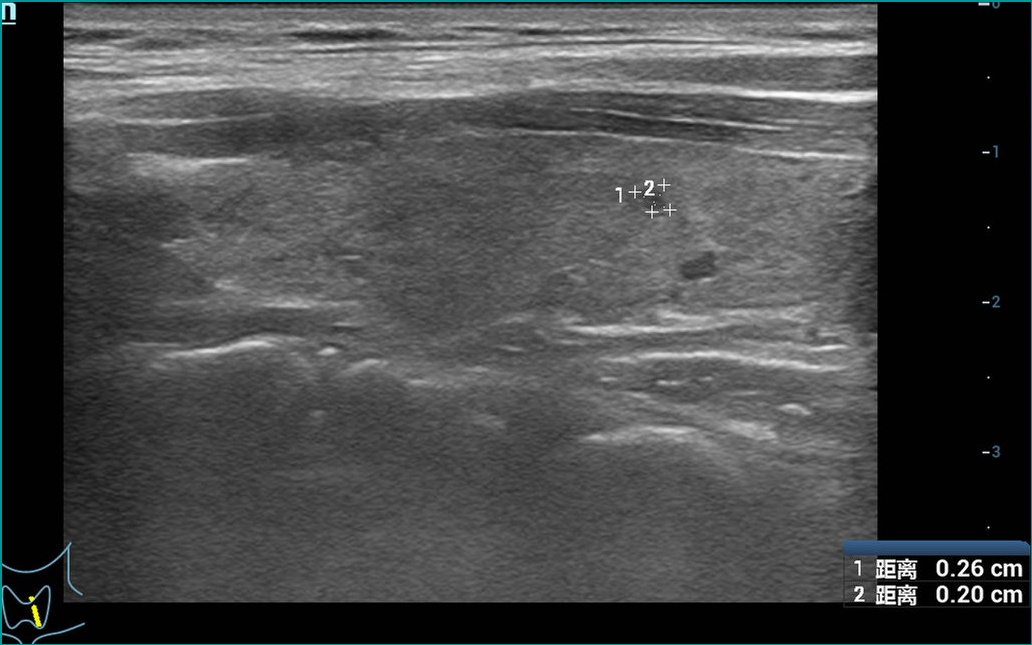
Ultrasound of the thyroid and neck.
Image 1: B-mode, longitudinal, calipers placed.
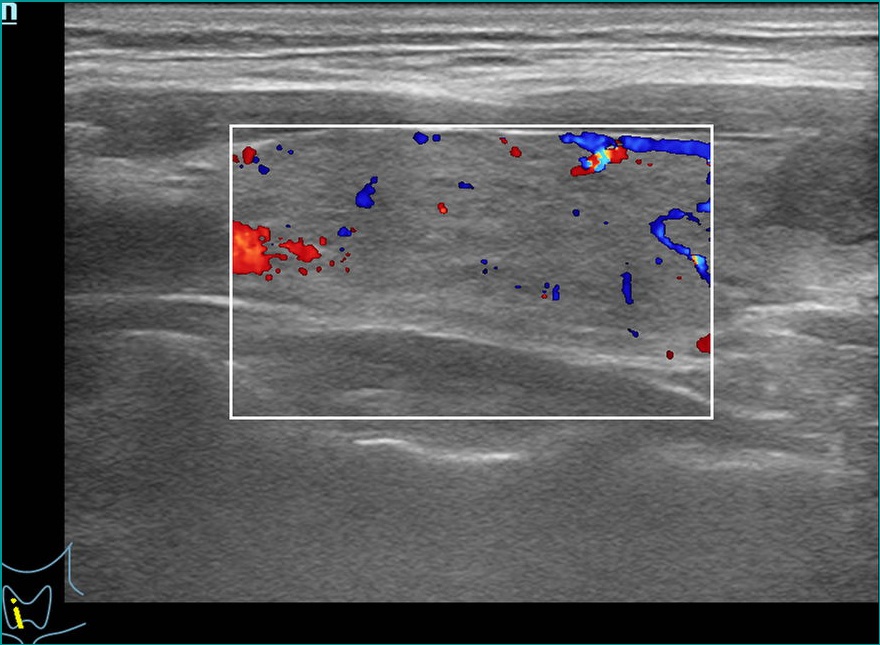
Image 2: Colour flow Doppler.
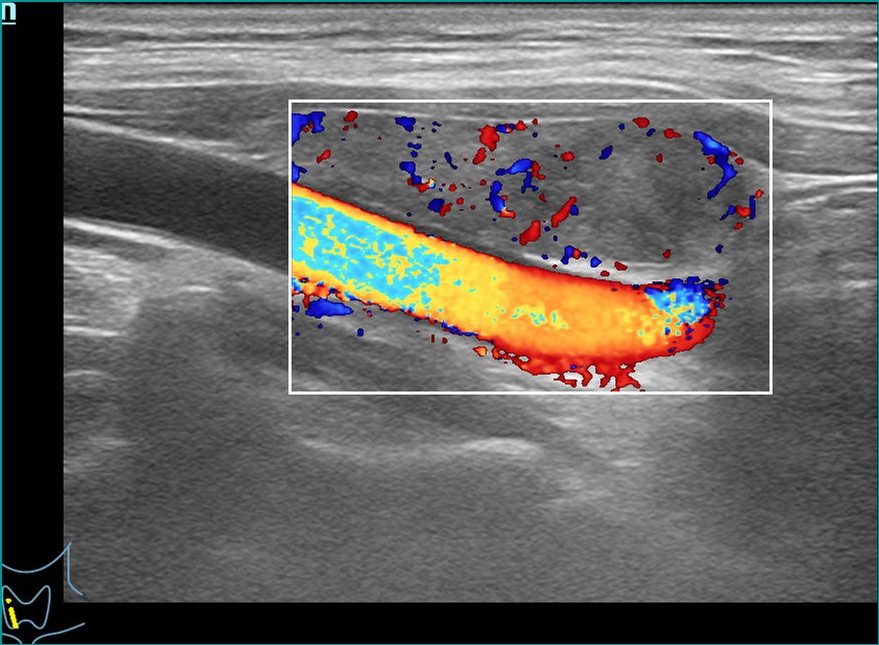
Image 3: Colour flow Doppler.
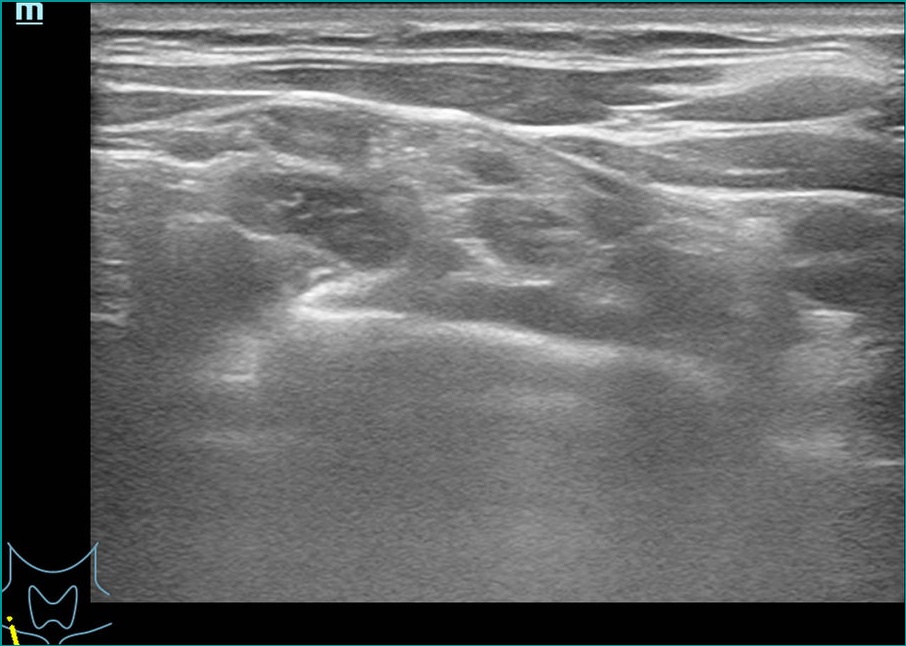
Image 4: B-mode.
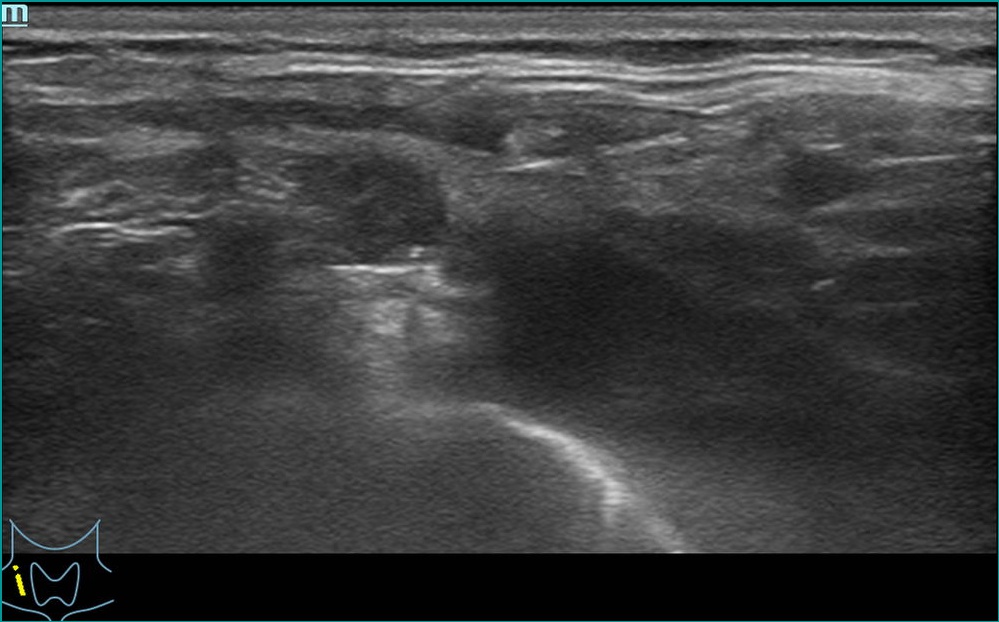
Image 5: B-mode.
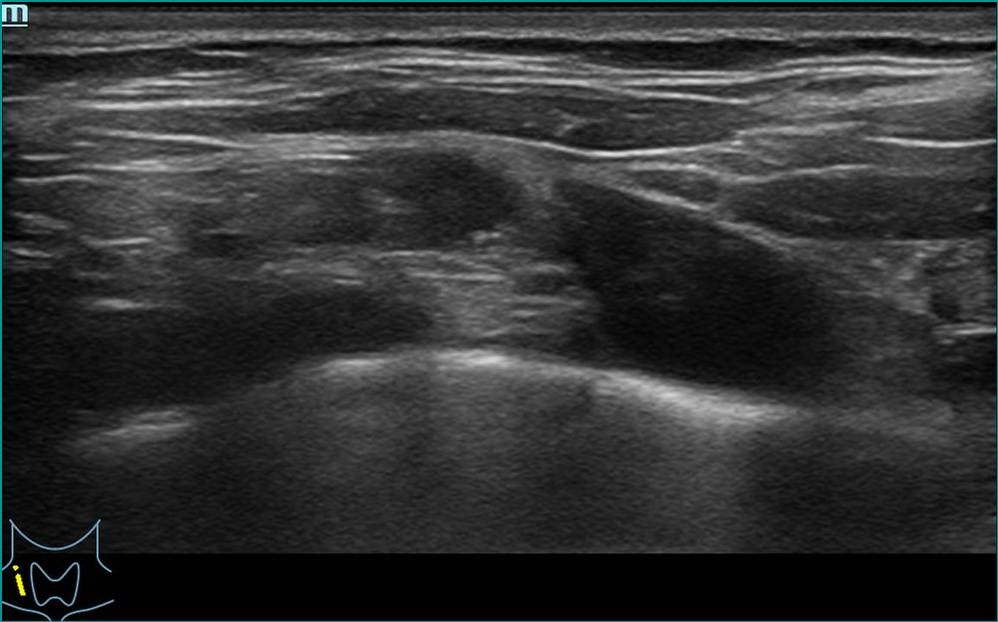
Image 6: B-mode.
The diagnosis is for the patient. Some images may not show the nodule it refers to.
The patient had thyroid surgery, and histology showed a malignant tumour.